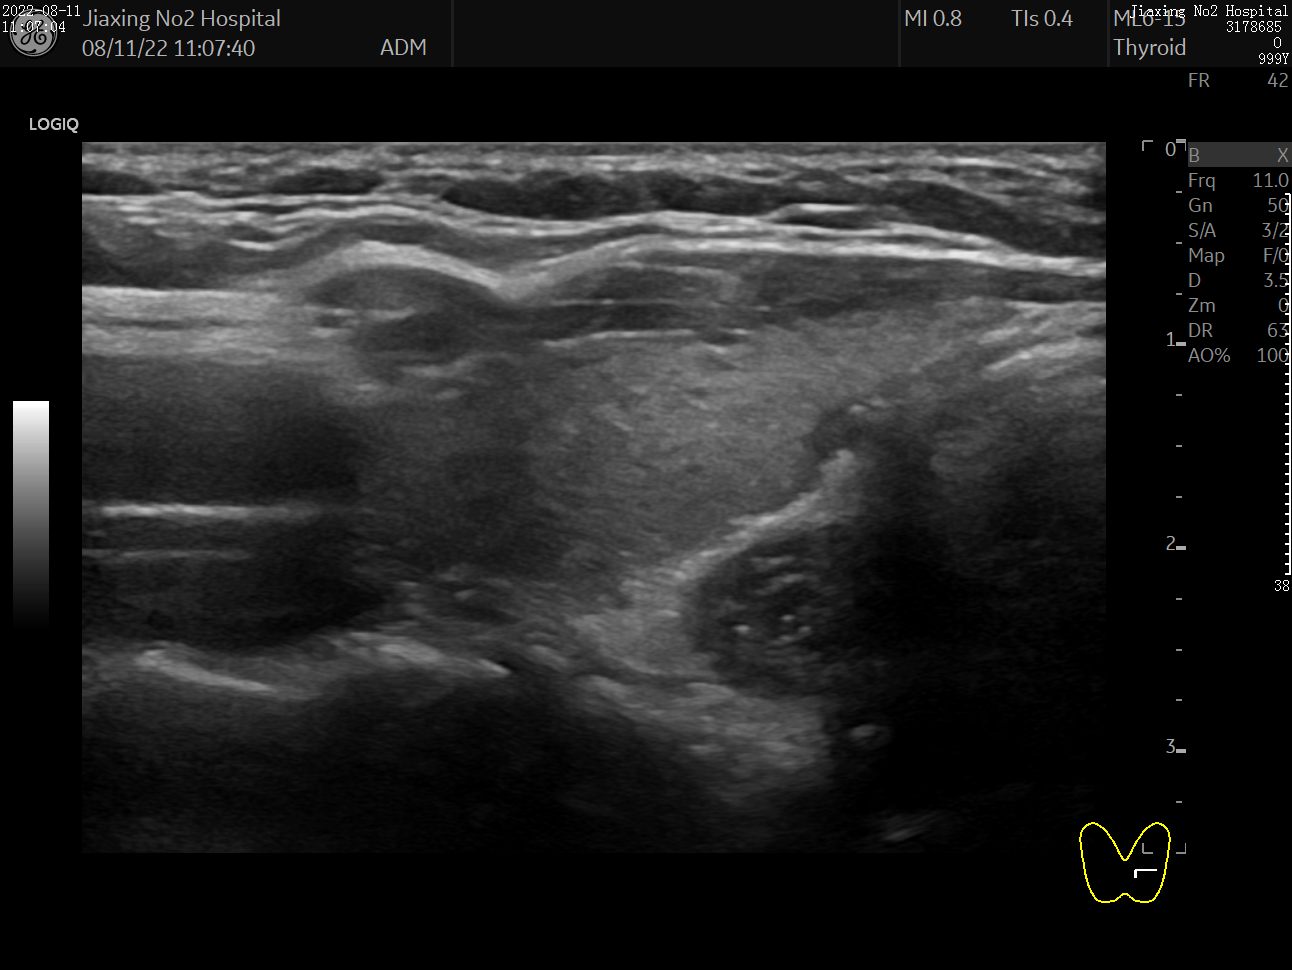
Thyroid and neck sonography.
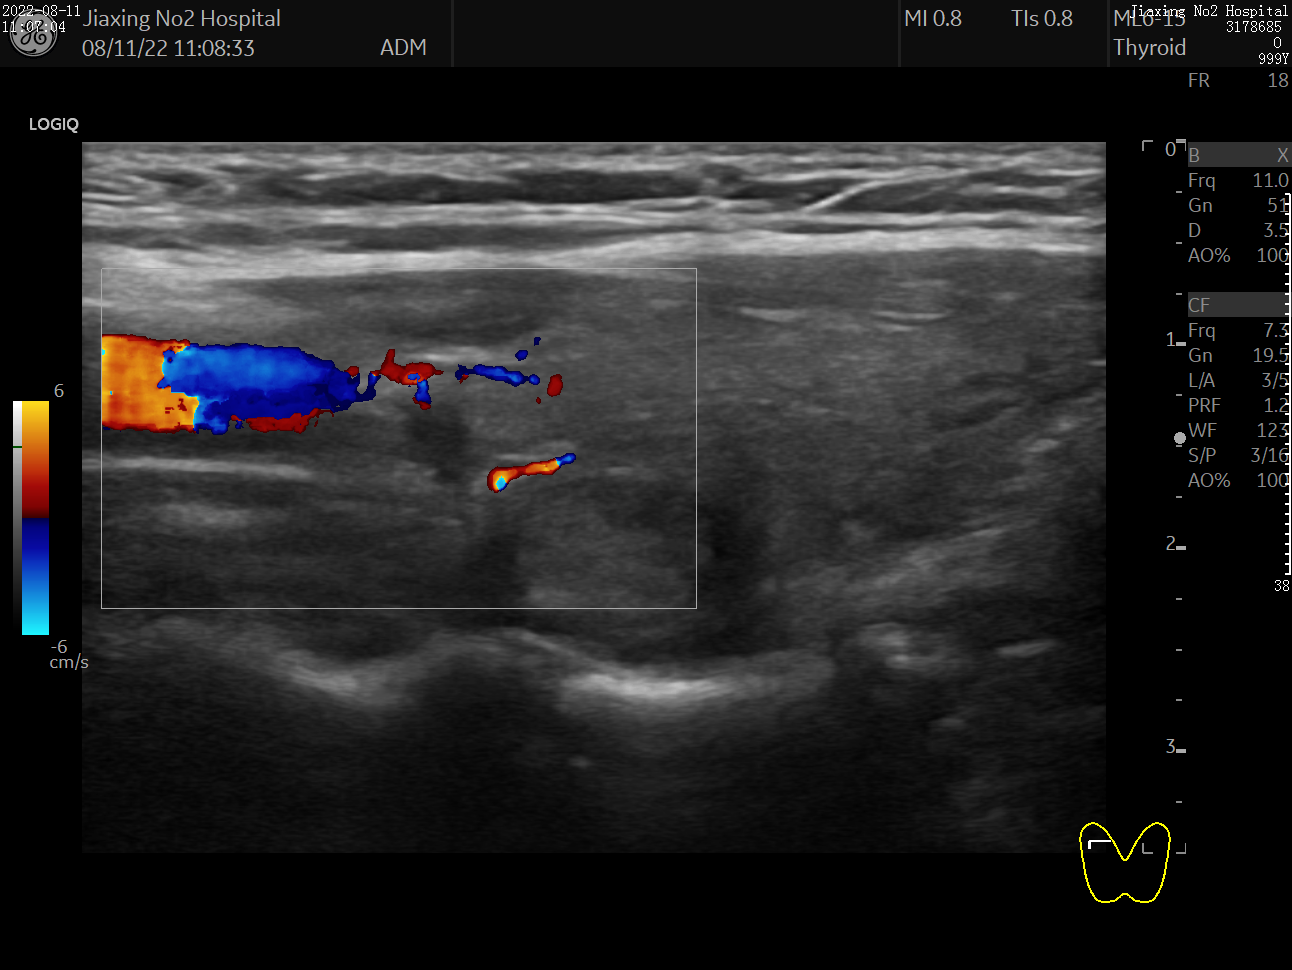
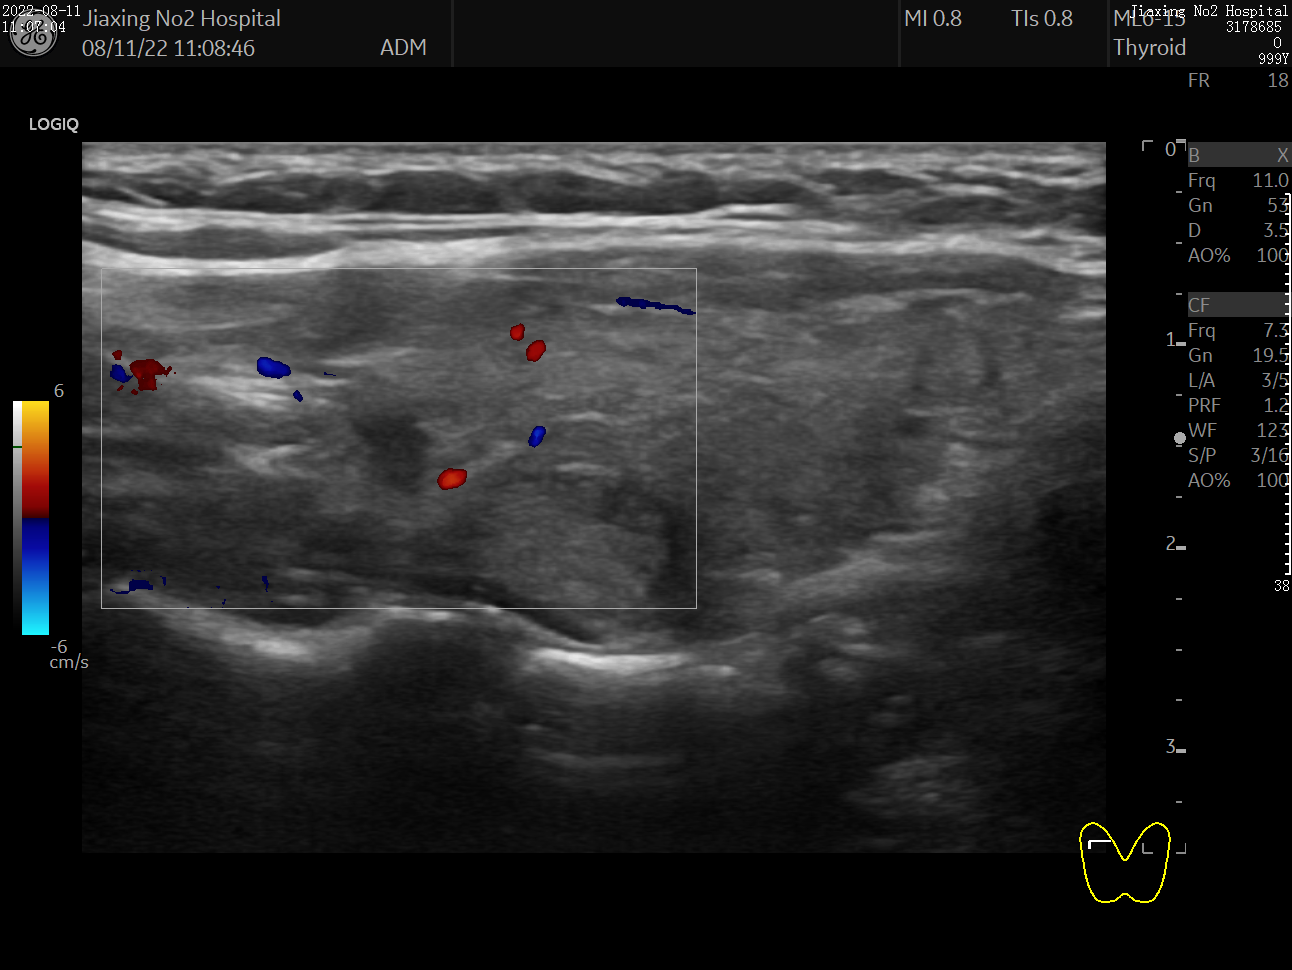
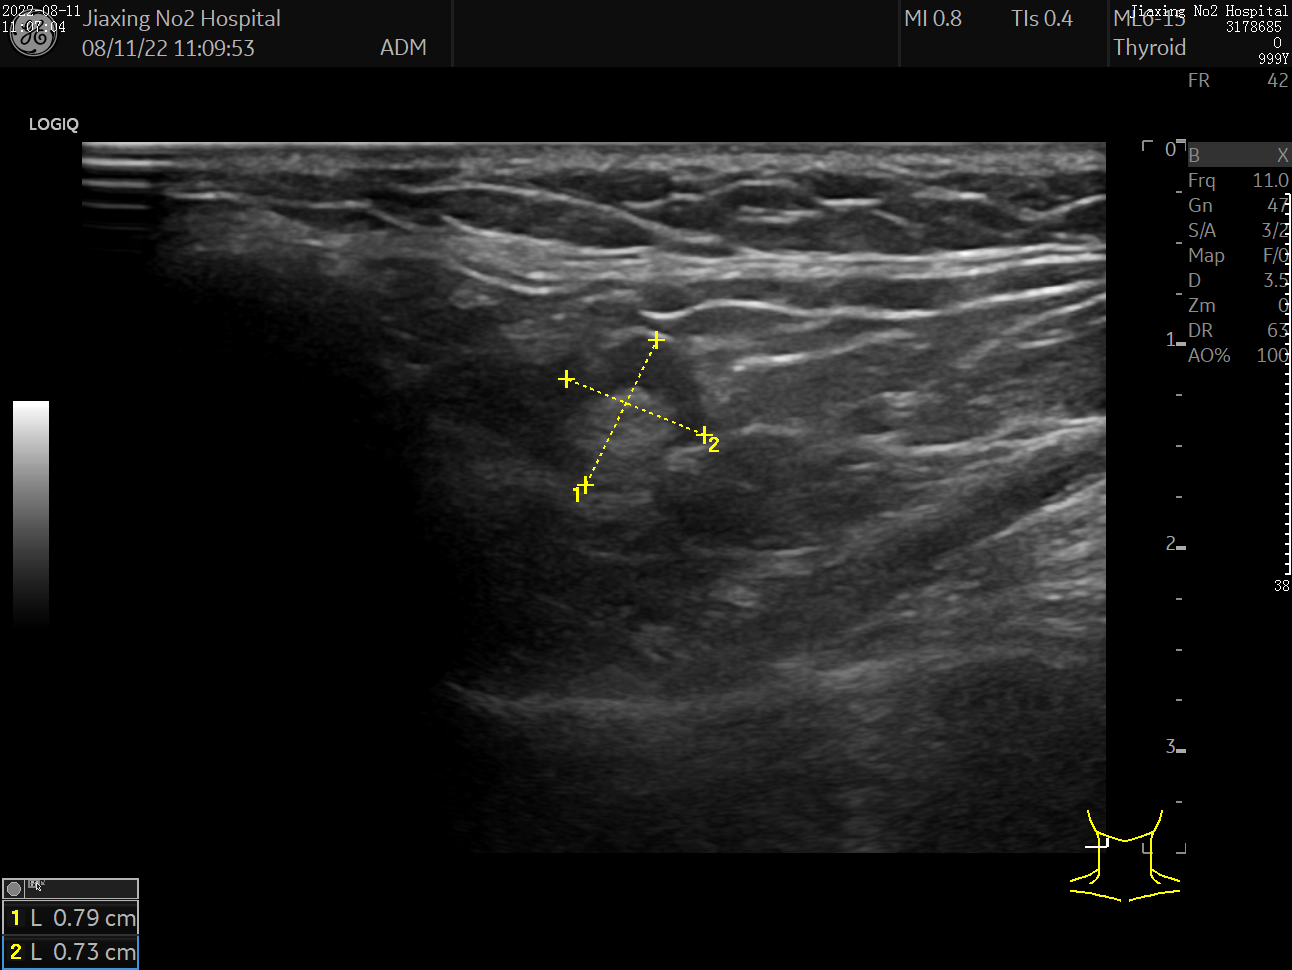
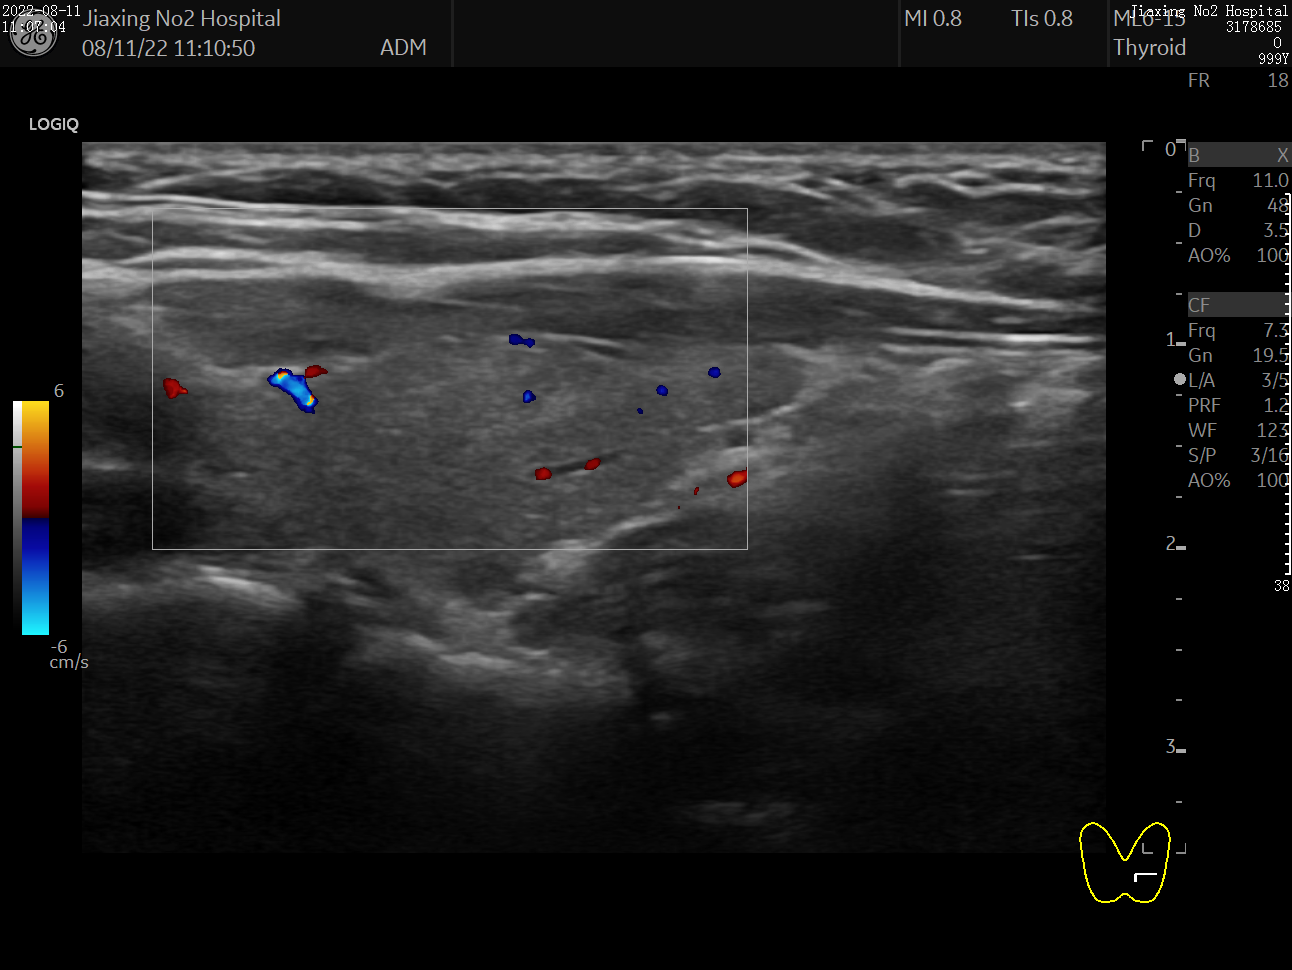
Grey-scale: images 1 and 4. Colour Doppler: images 2, 3 and 5. Transverse: image 1. Longitudinal: images 2, 3 and 5. Calipers on image 4.
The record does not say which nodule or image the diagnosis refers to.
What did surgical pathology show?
Malignant.